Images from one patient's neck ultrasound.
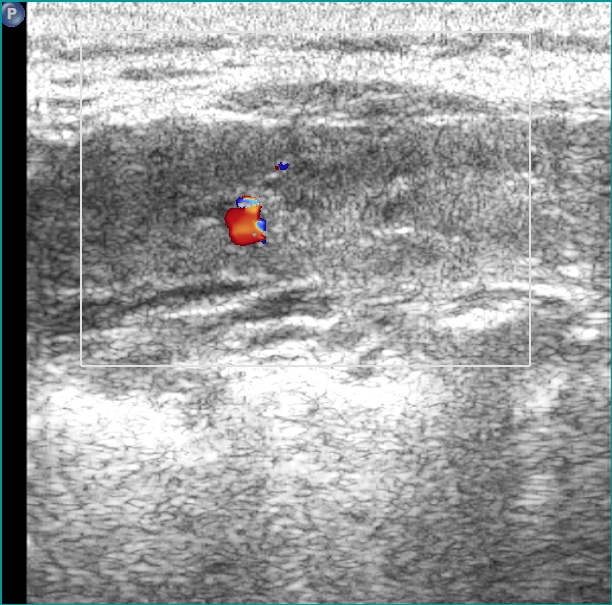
Image 1: Colour flow Doppler.
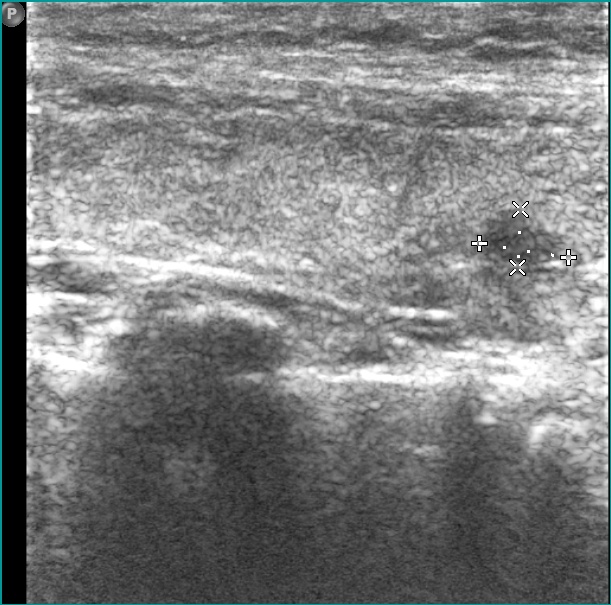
Image 2: Grey-scale, longitudinal, calipers placed.
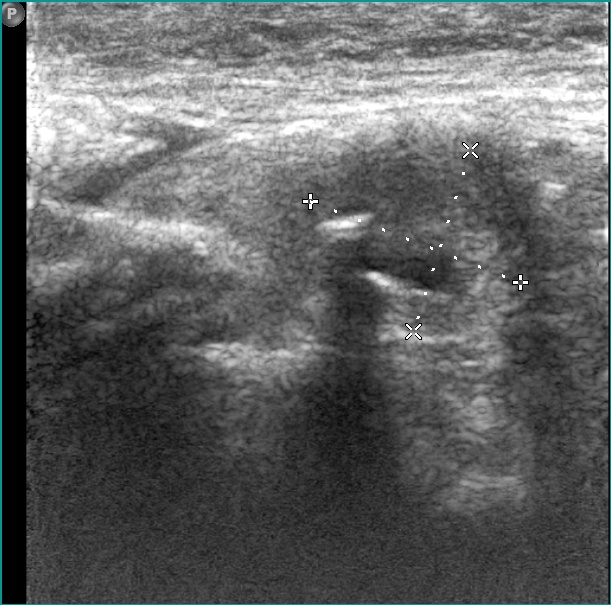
Image 3: Grey-scale, calipers placed.
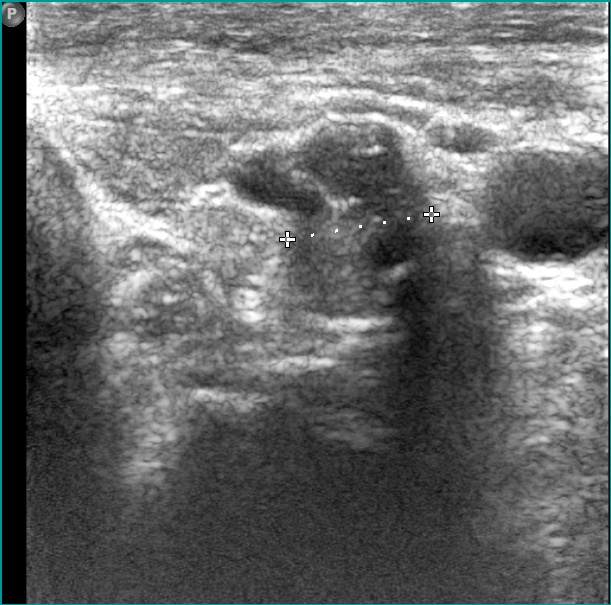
Image 4: Grey-scale, transverse, calipers placed.
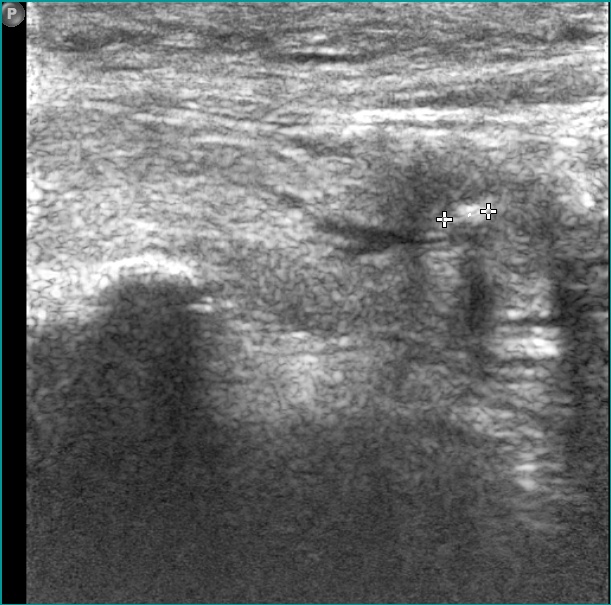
Image 5: Grey-scale, calipers placed.
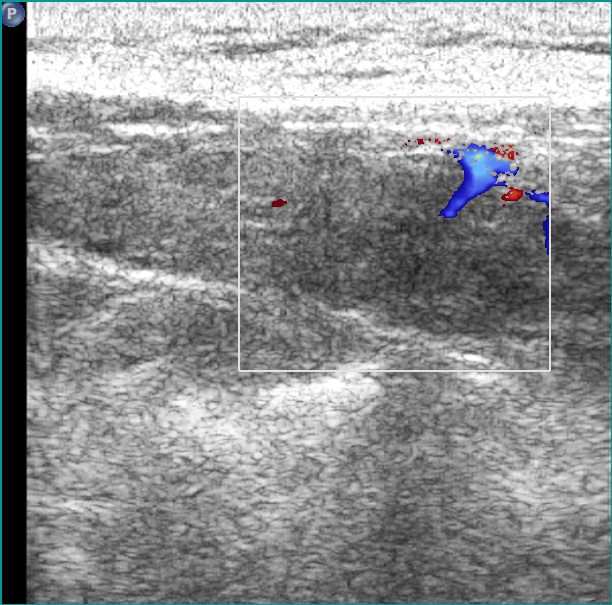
Image 6: Colour flow Doppler, longitudinal.
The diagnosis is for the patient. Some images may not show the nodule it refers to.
Histology (surgical specimen): benign.